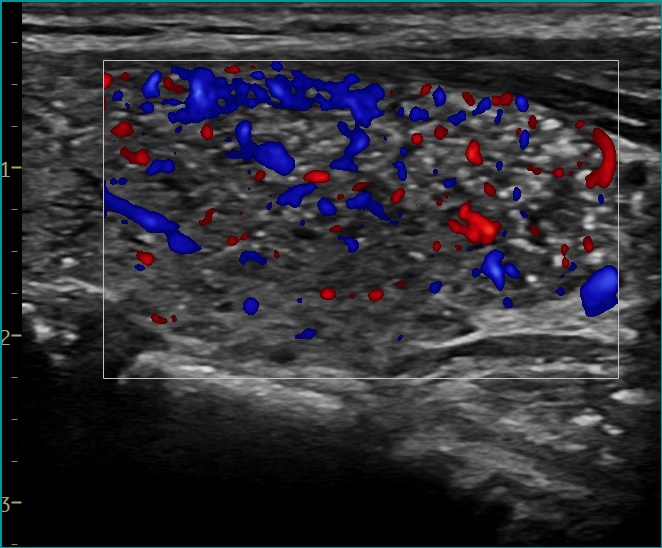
Thyroid sonography.
Image 1: Colour flow Doppler.
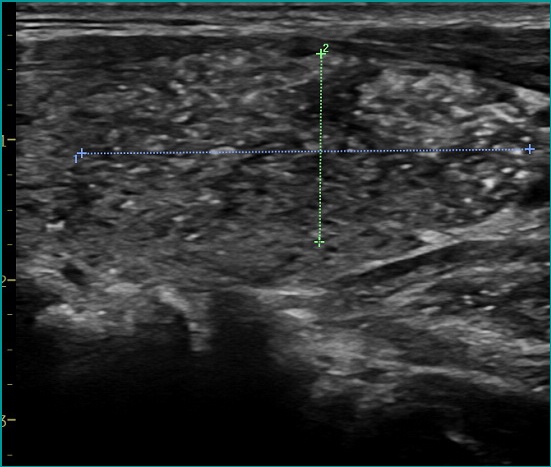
Image 2: Grey-scale, calipers placed.
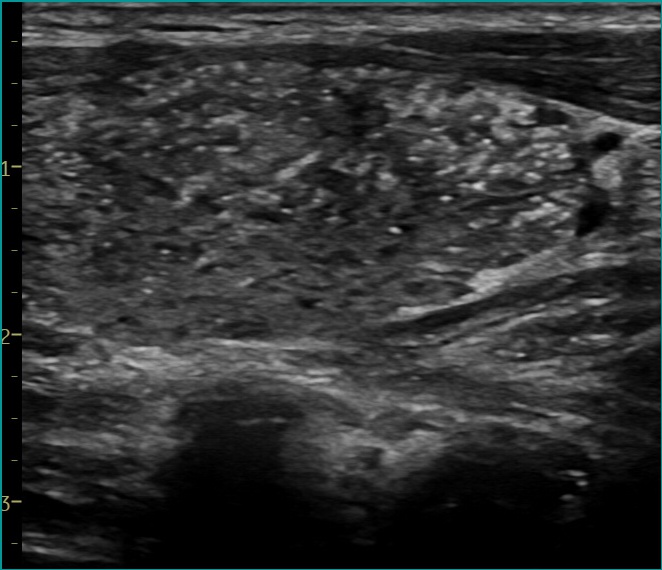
Image 3: Grey-scale.
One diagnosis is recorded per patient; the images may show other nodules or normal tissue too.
Pathology outcome: malignant.